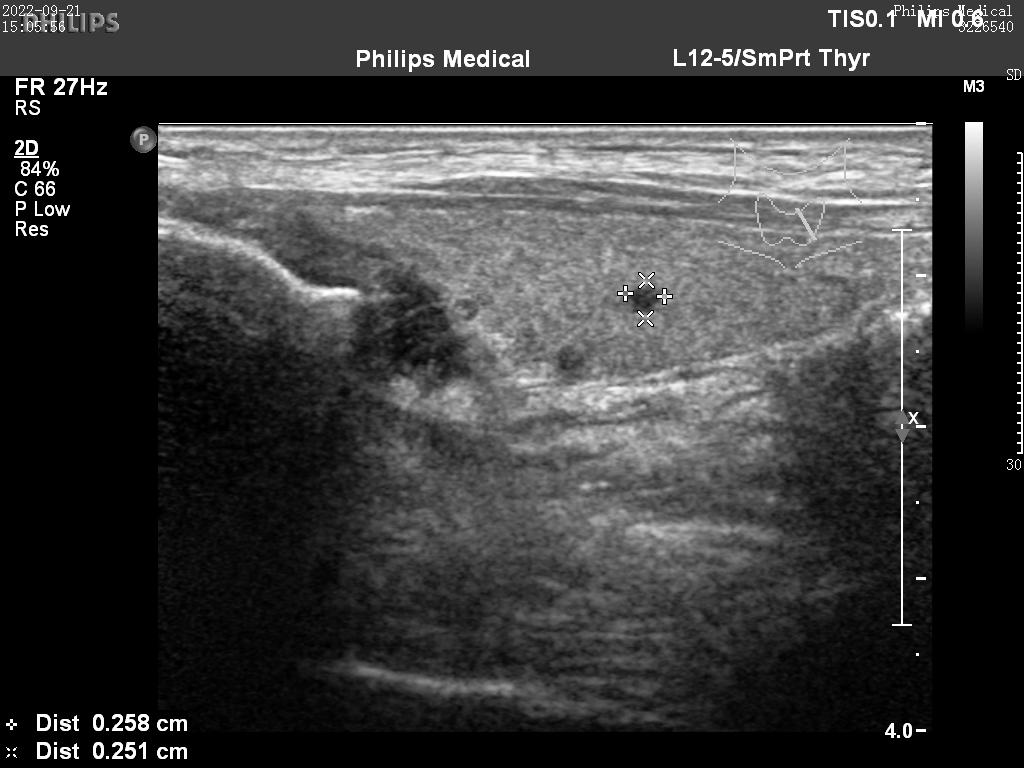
Thyroid ultrasound examination.
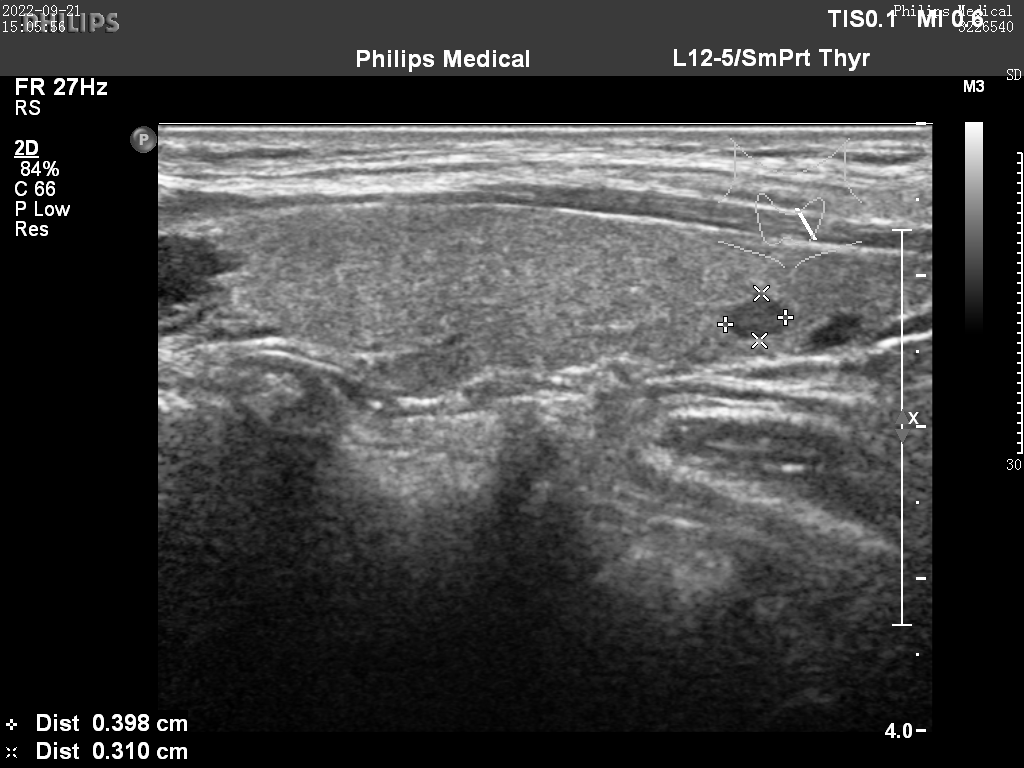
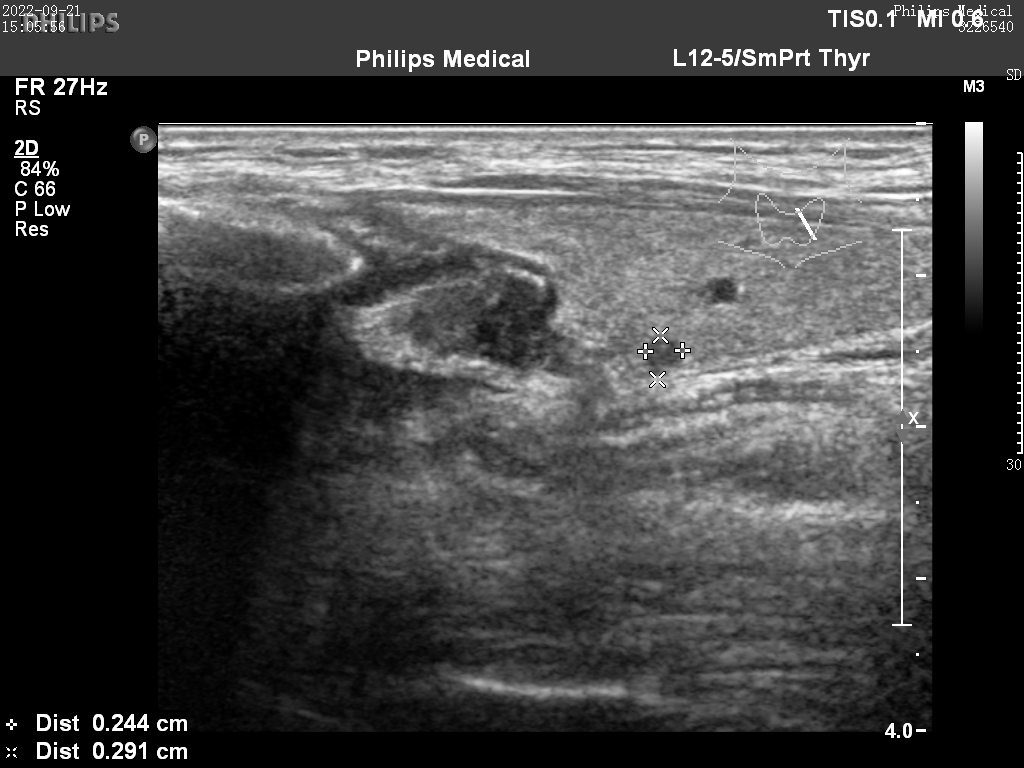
B-mode: all images. Longitudinal: image 2. Calipers are placed on all images.
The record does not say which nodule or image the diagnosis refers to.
Pathology outcome: malignant.